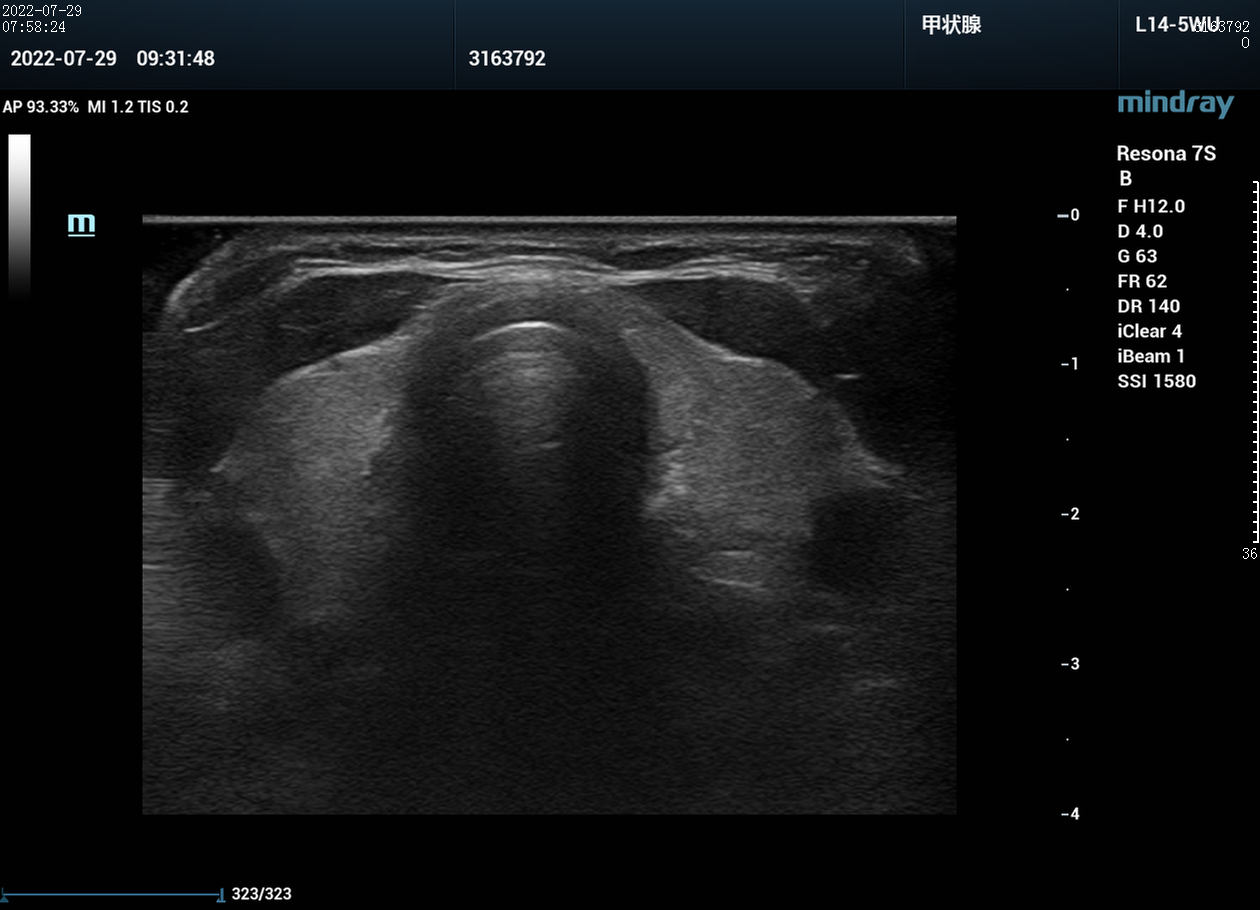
Thyroid and neck sonography.
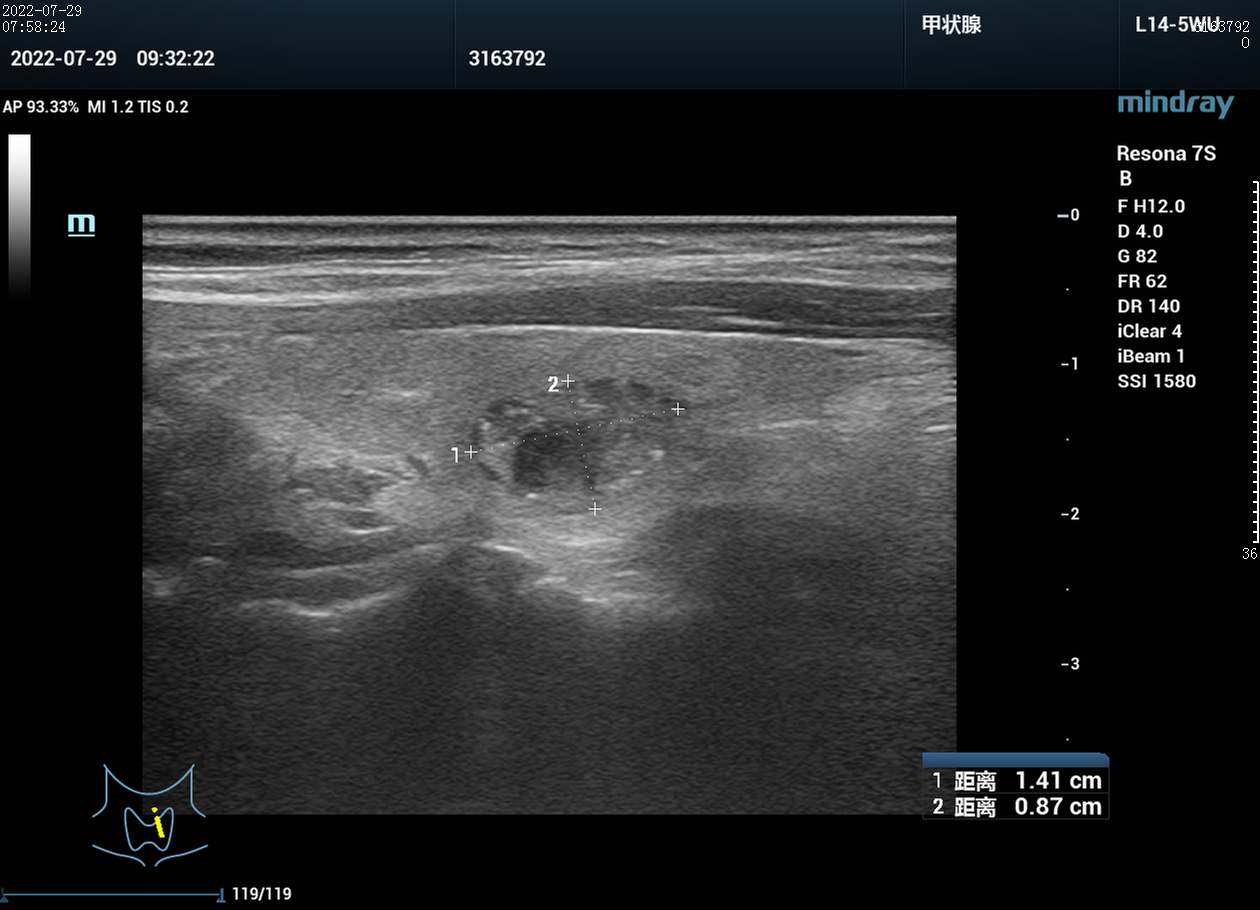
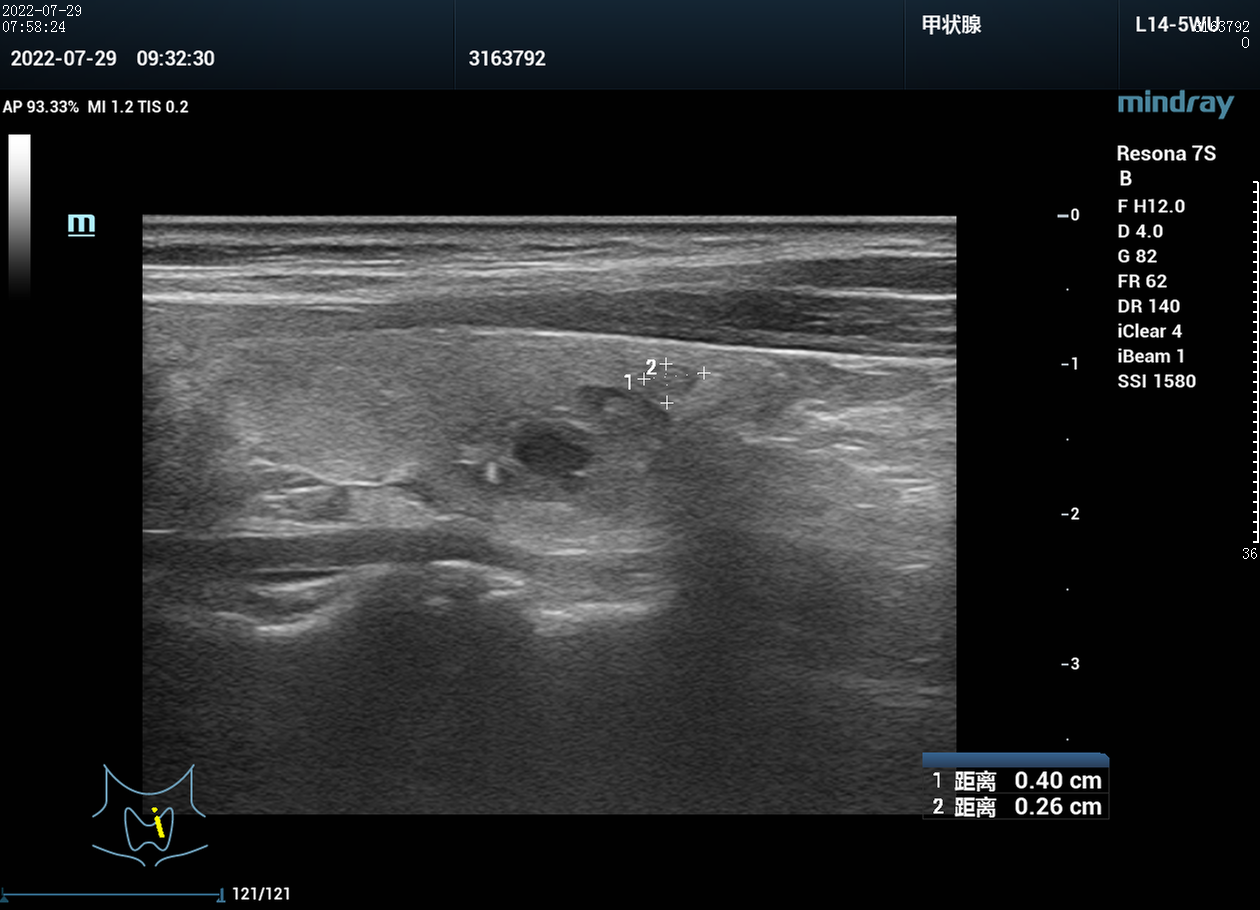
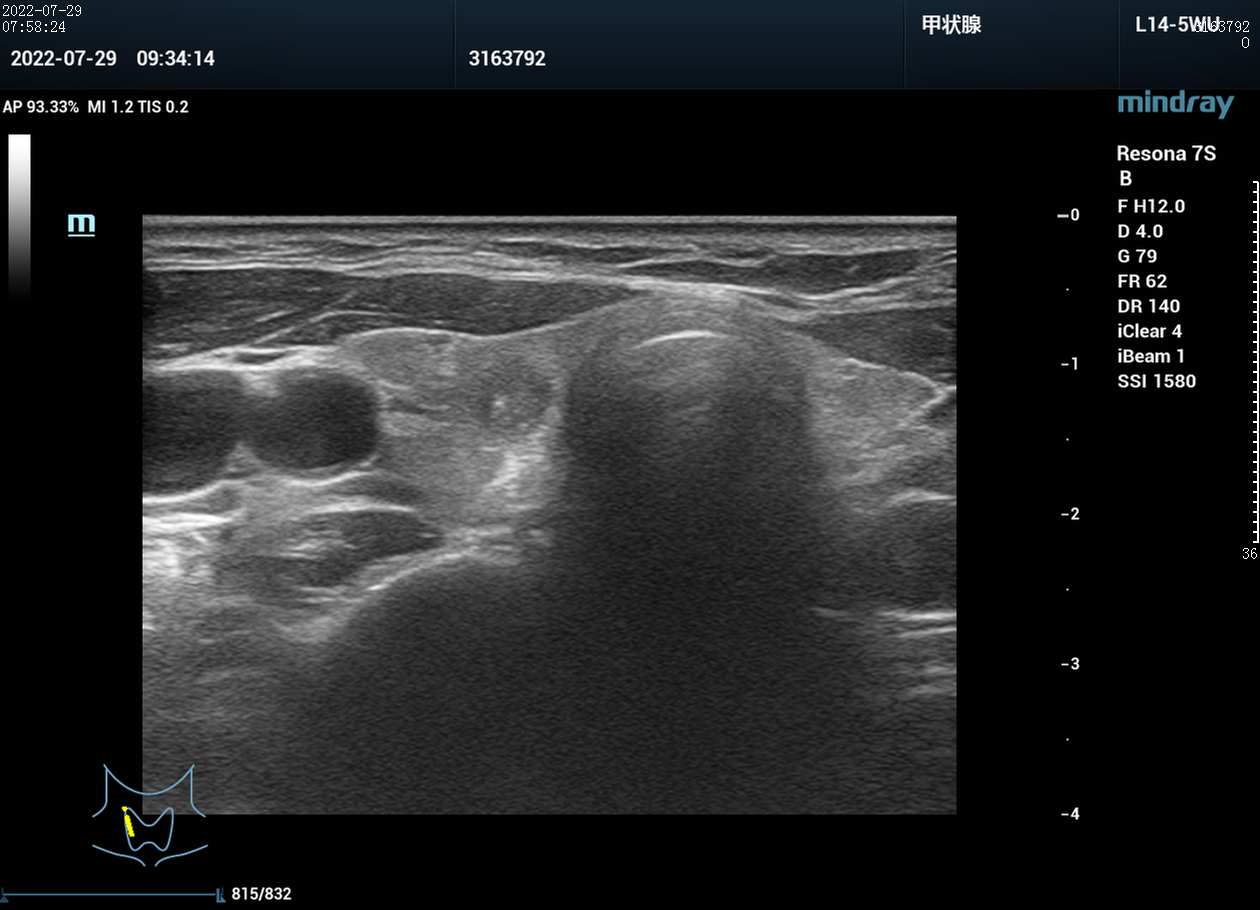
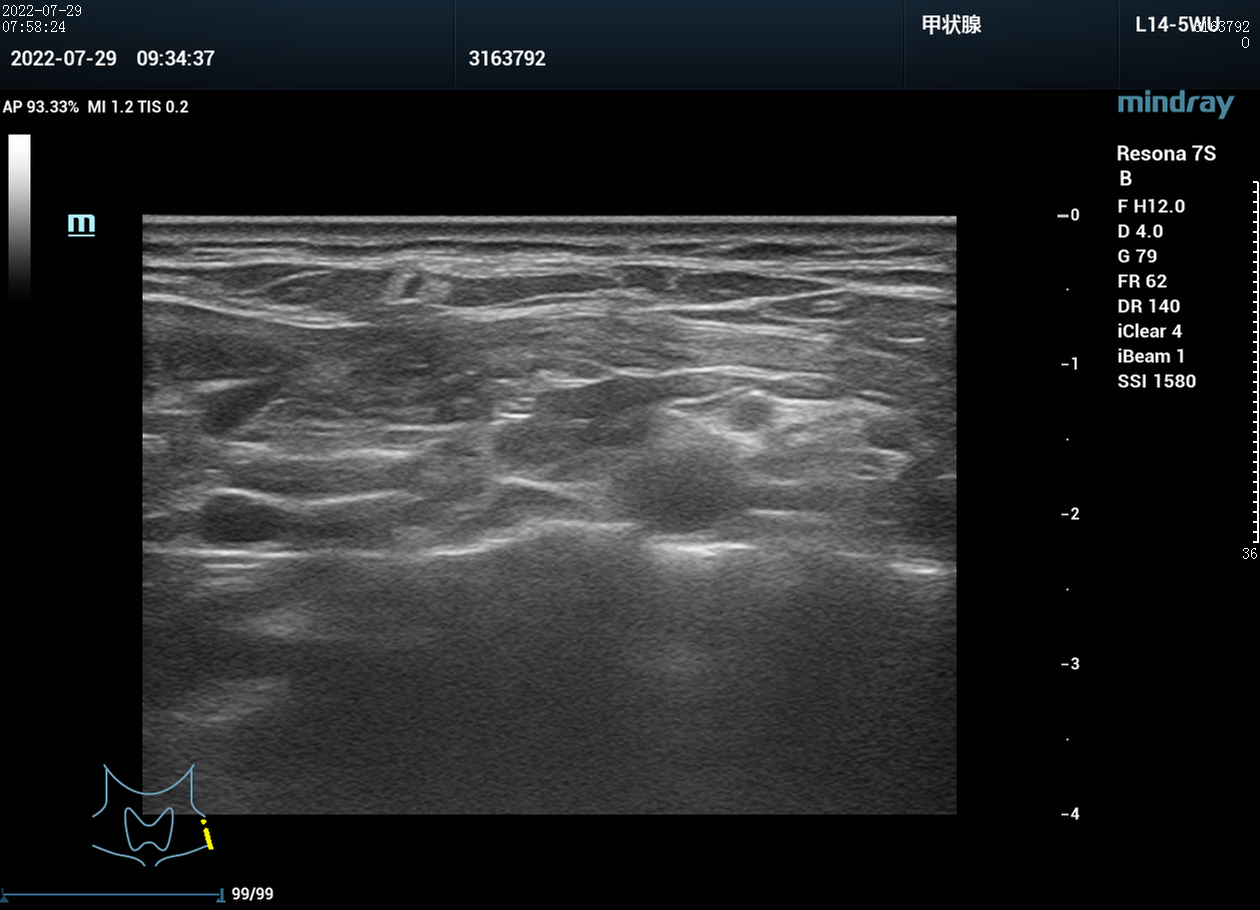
B-mode: all images. Transverse: image 1. Longitudinal: images 2 and 3. Calipers on images 2 and 3.
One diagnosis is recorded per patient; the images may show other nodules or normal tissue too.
Postoperative pathology: malignant.